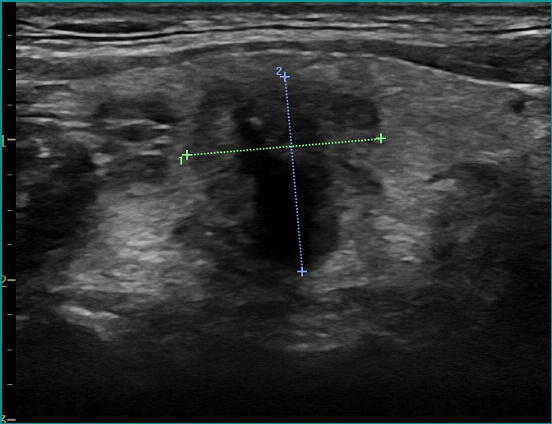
Thyroid and neck sonography.
Image 1: B-mode, calipers placed.
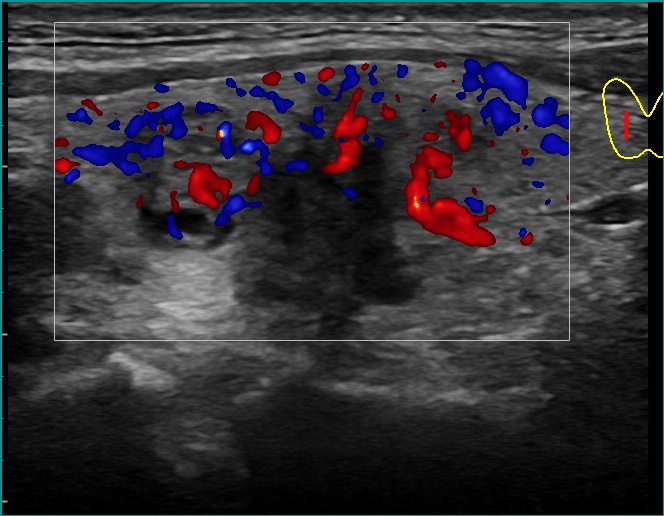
Image 2: Colour Doppler.
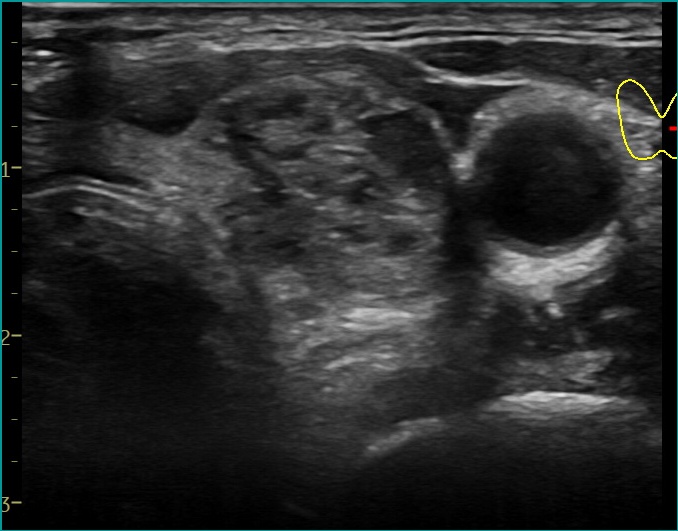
Image 3: B-mode, transverse.
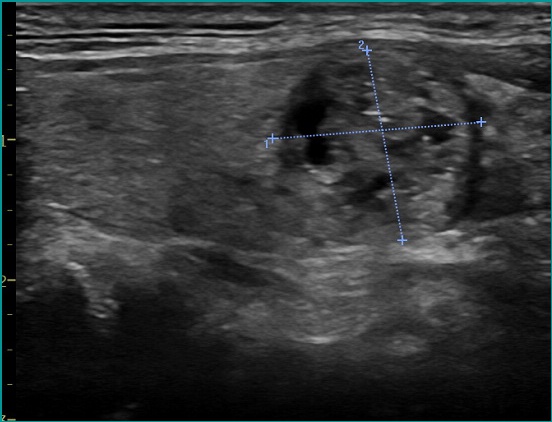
Image 4: B-mode, calipers placed.
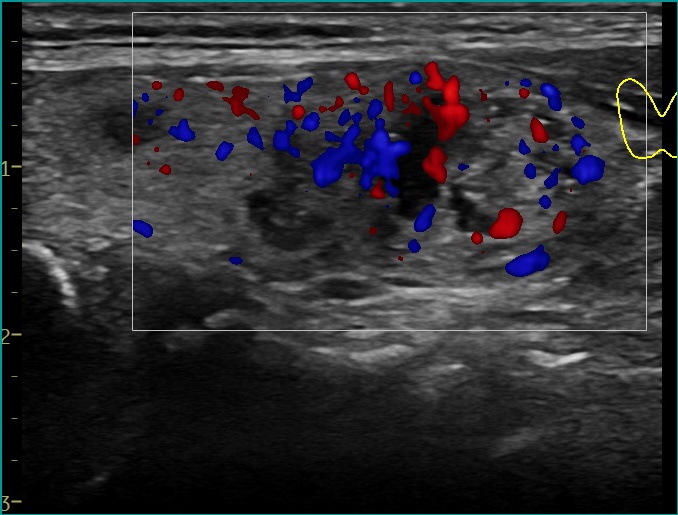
Image 5: Colour Doppler.
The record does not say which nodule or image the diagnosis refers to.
Surgical histology: malignant.